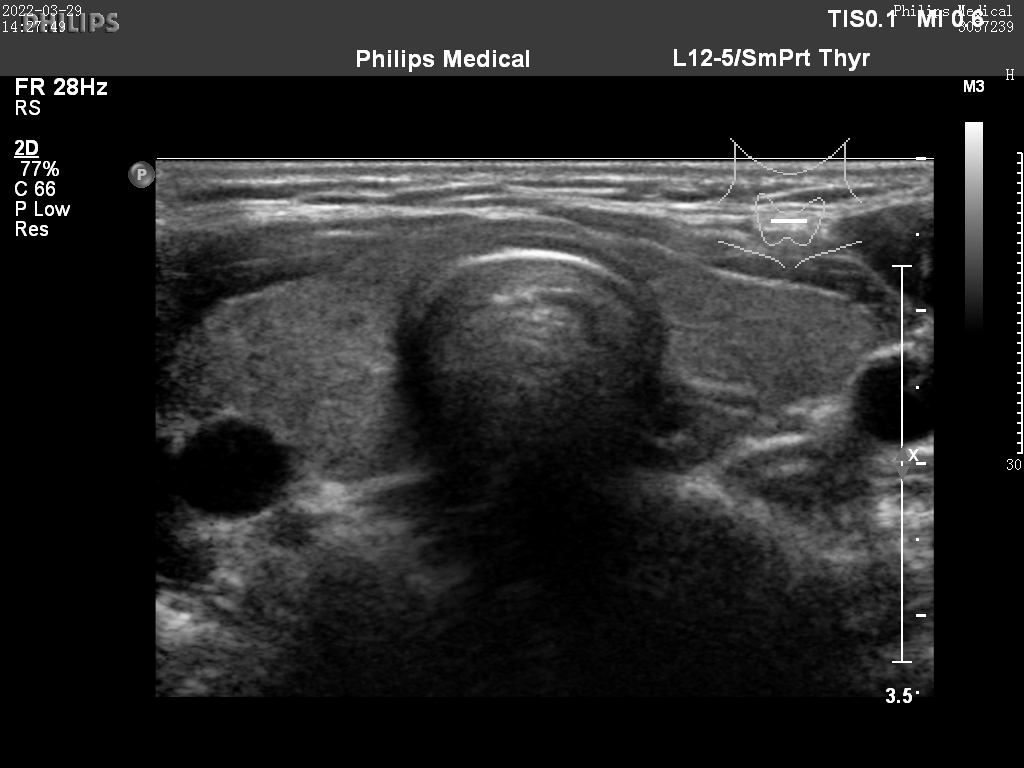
Thyroid and neck sonography.
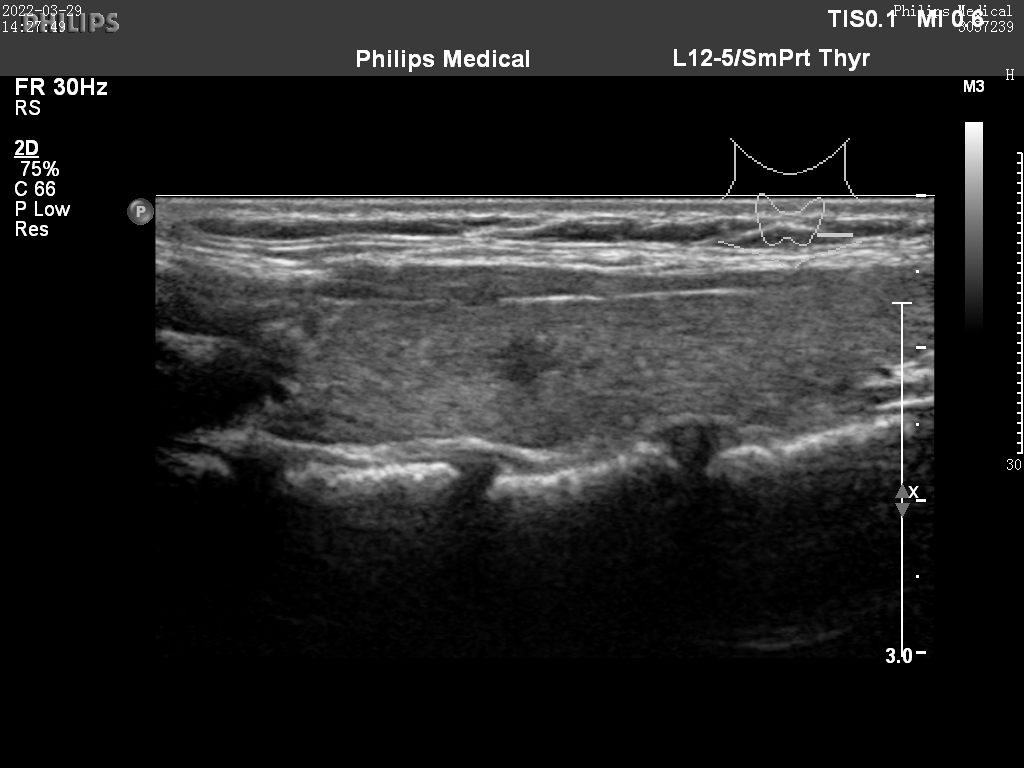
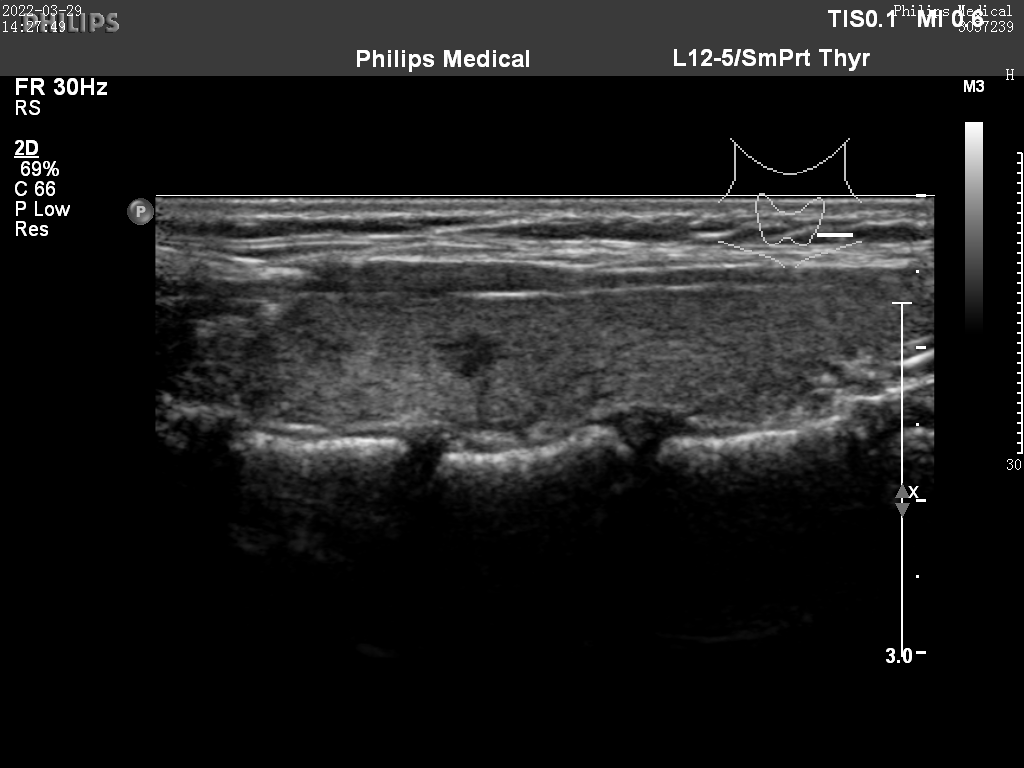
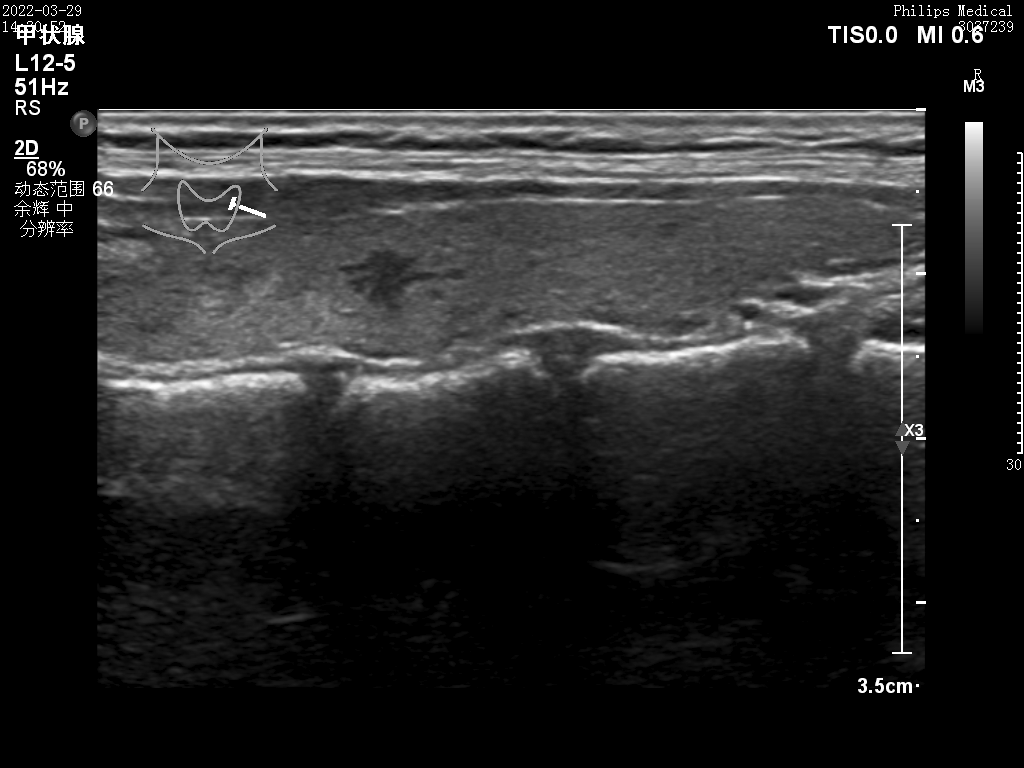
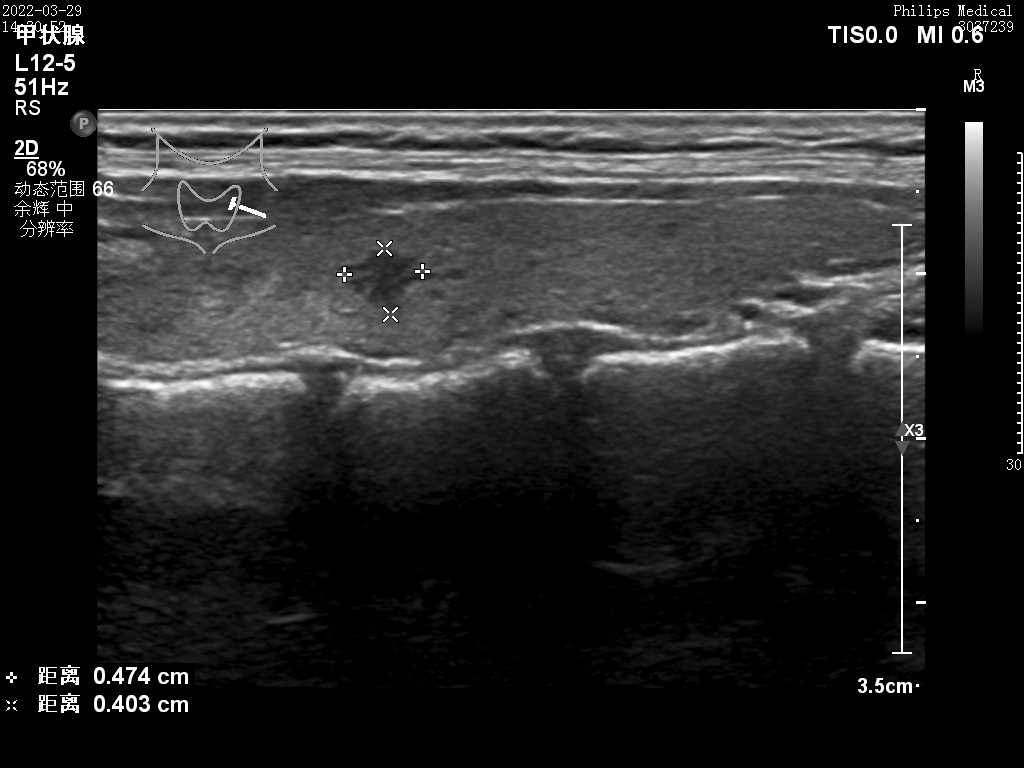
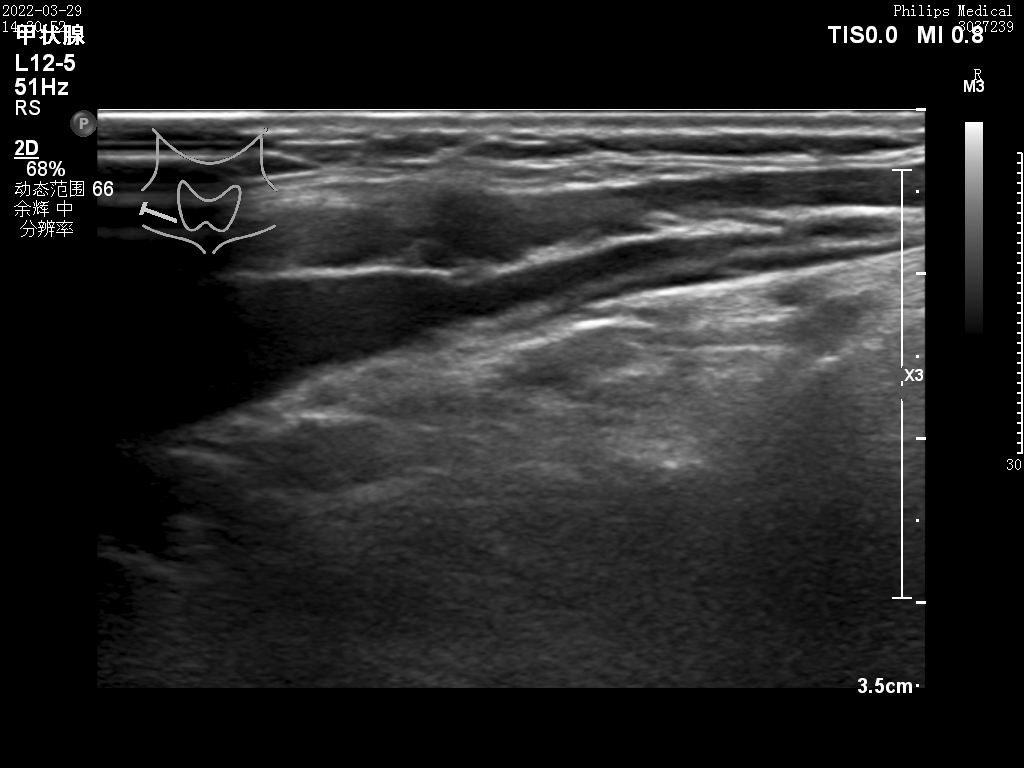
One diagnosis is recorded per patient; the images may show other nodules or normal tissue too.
{"images": [{"image": 1, "mode": "B-mode", "plane": "transverse", "calipers": false}, {"image": 2, "mode": "B-mode", "plane": "longitudinal", "calipers": false}, {"image": 3, "mode": "B-mode", "plane": null, "calipers": false}, {"image": 4, "mode": "B-mode", "plane": null, "calipers": false}, {"image": 5, "mode": "B-mode", "plane": "longitudinal", "calipers": true}, {"image": 6, "mode": "B-mode", "plane": null, "calipers": false}], "surgical_pathology": "malignant"}